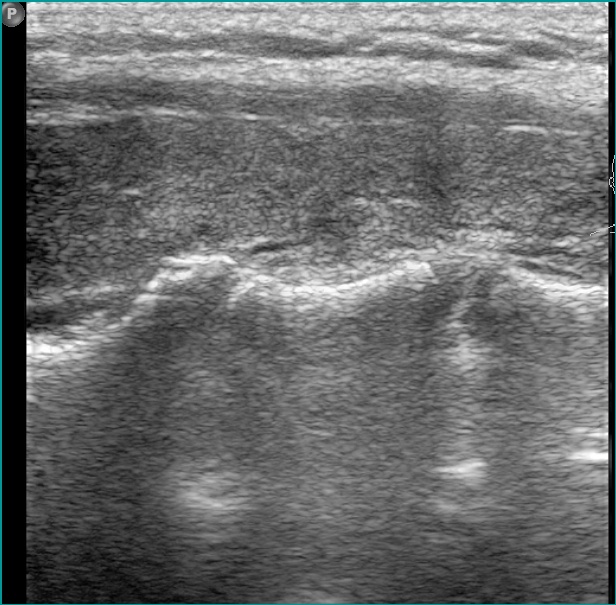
Thyroid and neck sonography.
Image 1: Grey-scale, longitudinal.
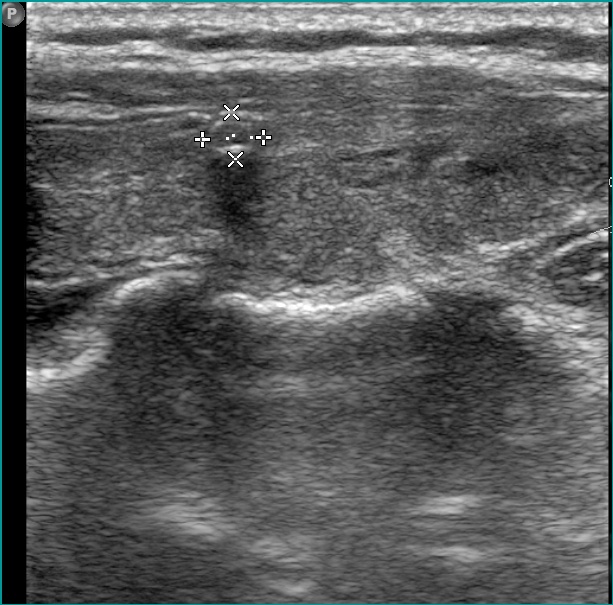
Image 2: Grey-scale, with calipers.
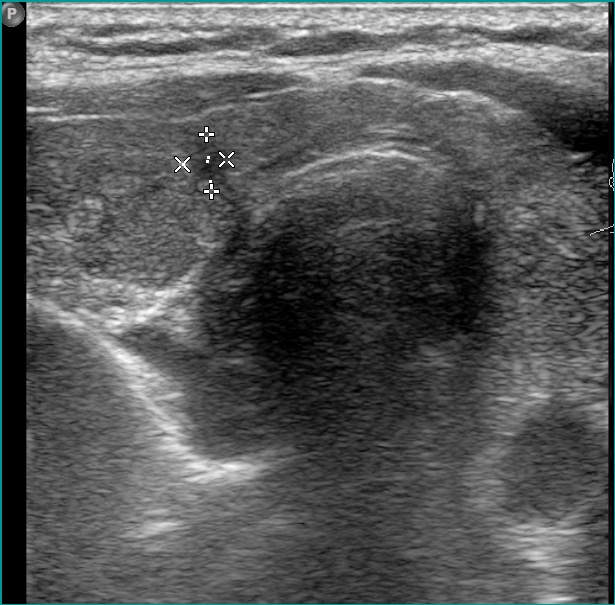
Image 3: Grey-scale, transverse, with calipers.
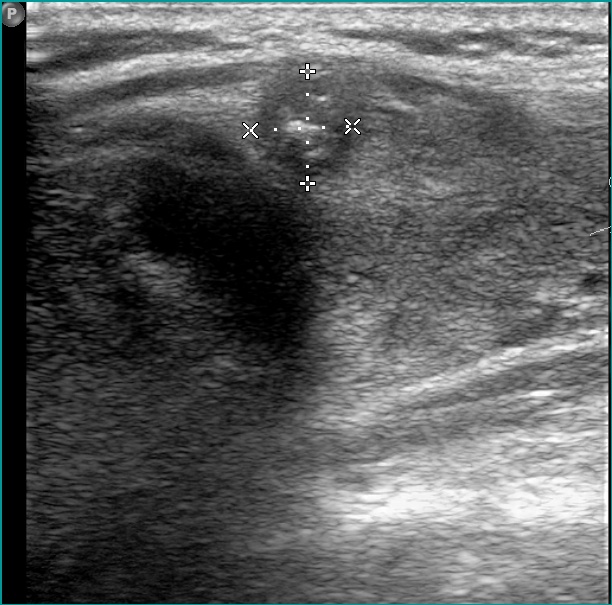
Image 4: Grey-scale, with calipers.
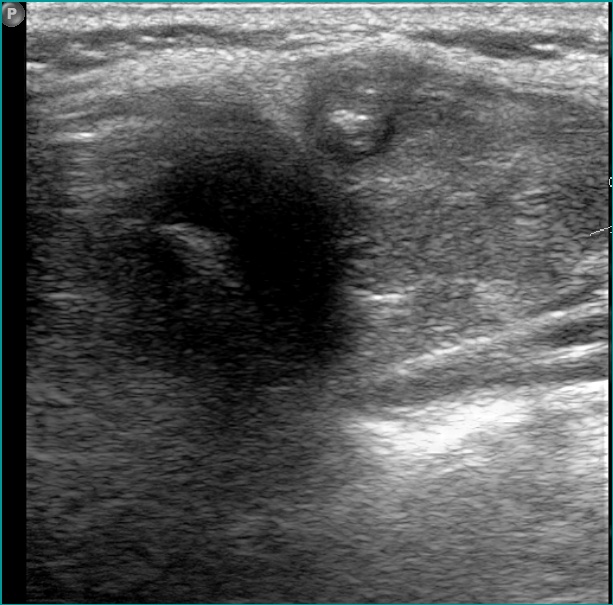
Image 5: Grey-scale.
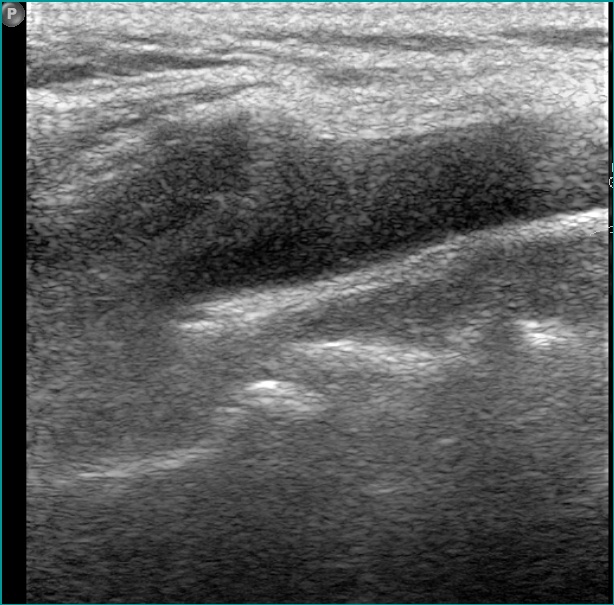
Image 6: Grey-scale.
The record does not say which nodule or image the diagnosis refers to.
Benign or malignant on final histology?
Malignant.